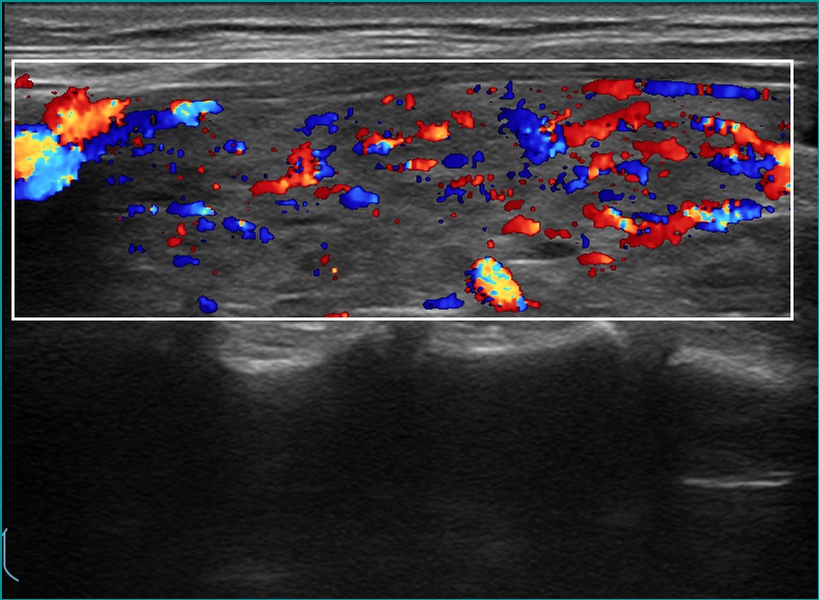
Thyroid and neck sonography.
Image 1: Colour Doppler, longitudinal.
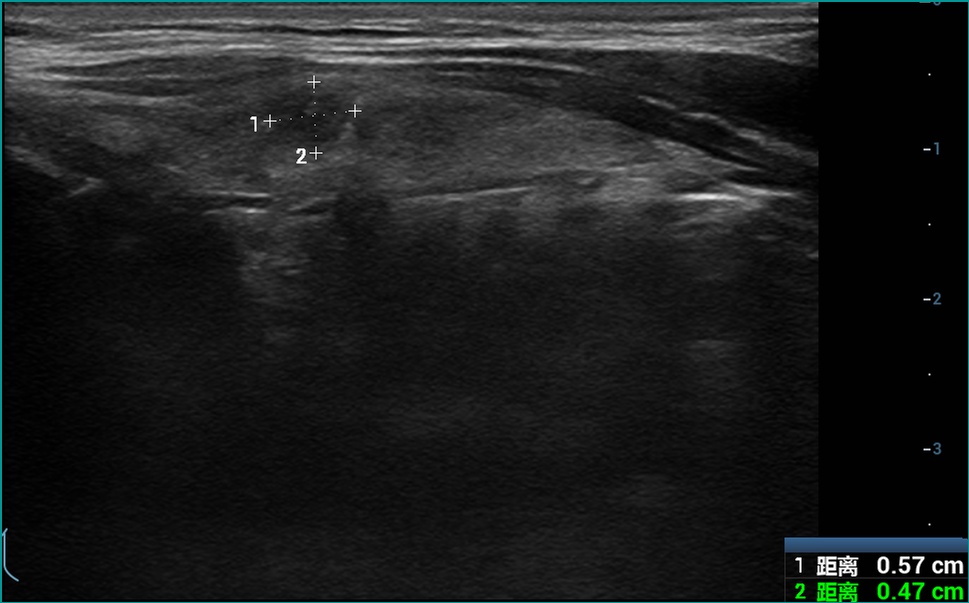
Image 2: B-mode, longitudinal, with calipers.
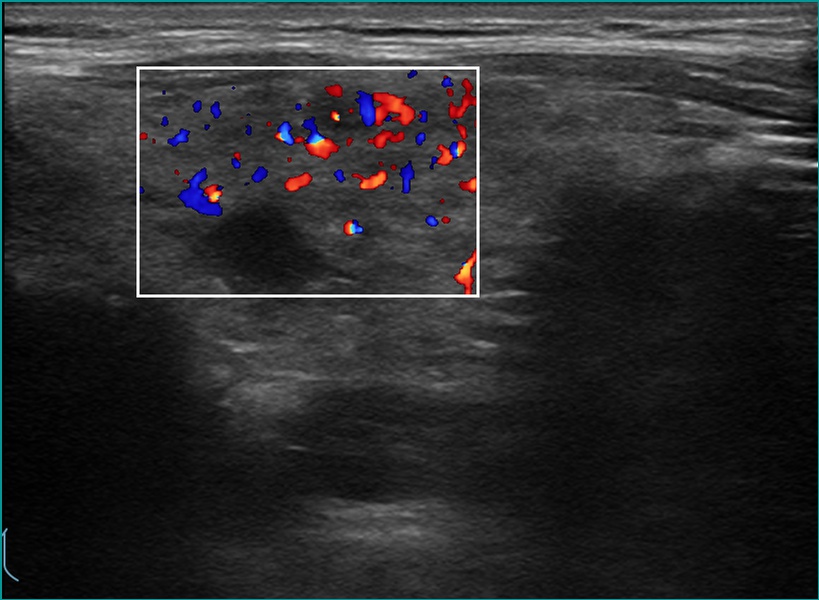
Image 3: Colour Doppler.
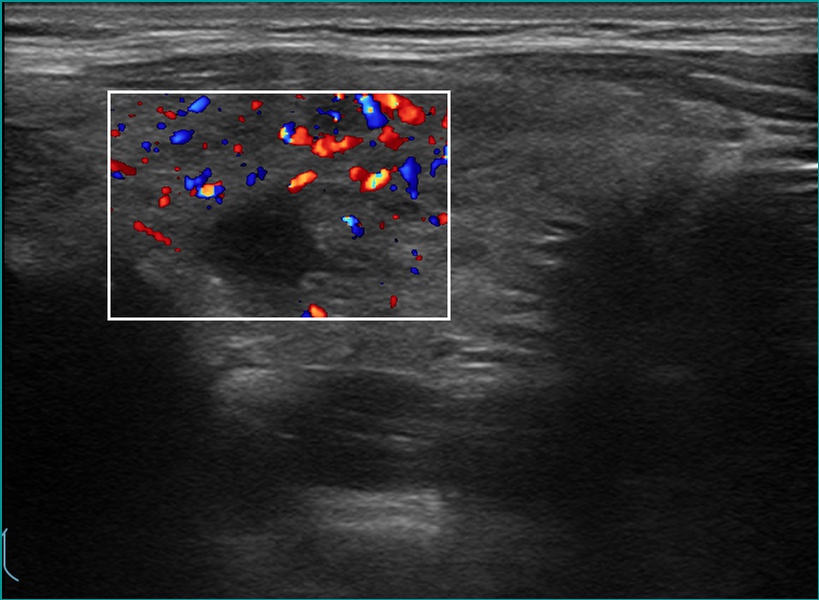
Image 4: Colour Doppler.
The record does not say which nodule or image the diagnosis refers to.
Postoperative pathology: malignant.